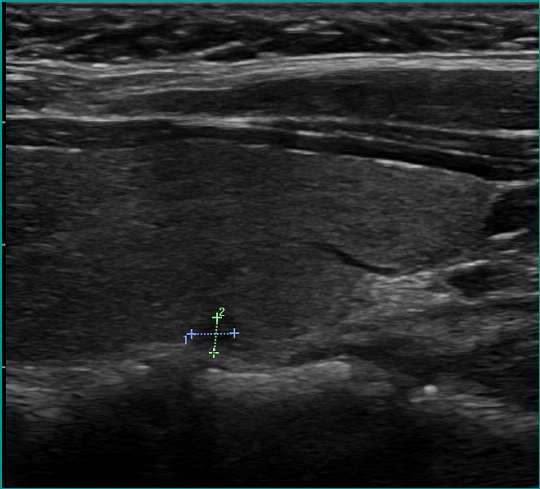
Ultrasound of the thyroid and neck.
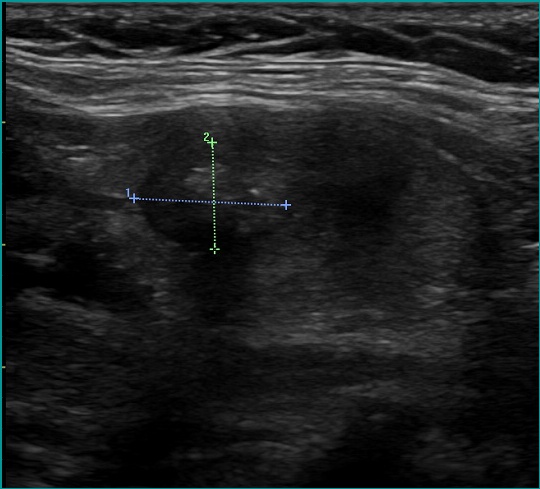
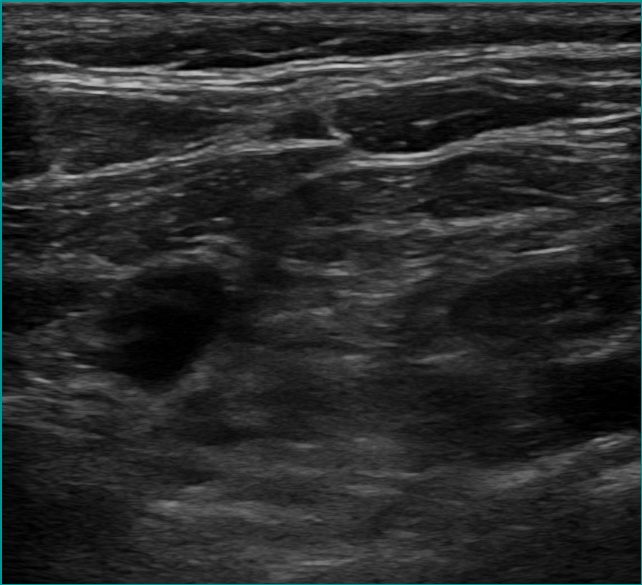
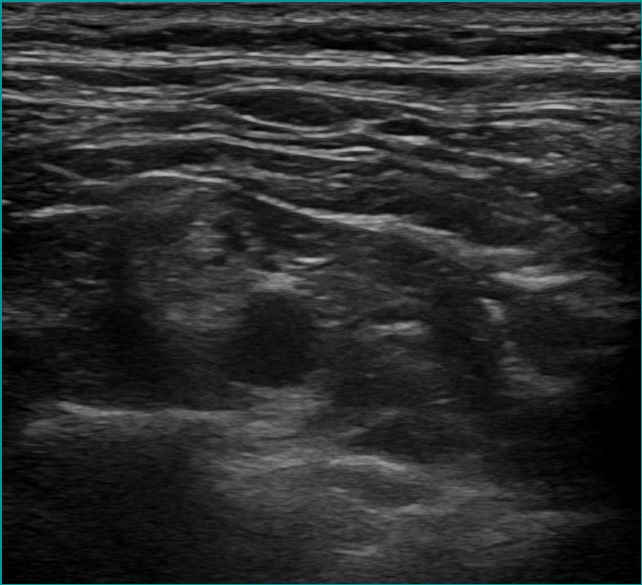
Grey-scale: all images. Longitudinal: image 1. Calipers on images 1 and 2.
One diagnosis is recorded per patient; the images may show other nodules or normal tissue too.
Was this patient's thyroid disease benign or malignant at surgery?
Malignant.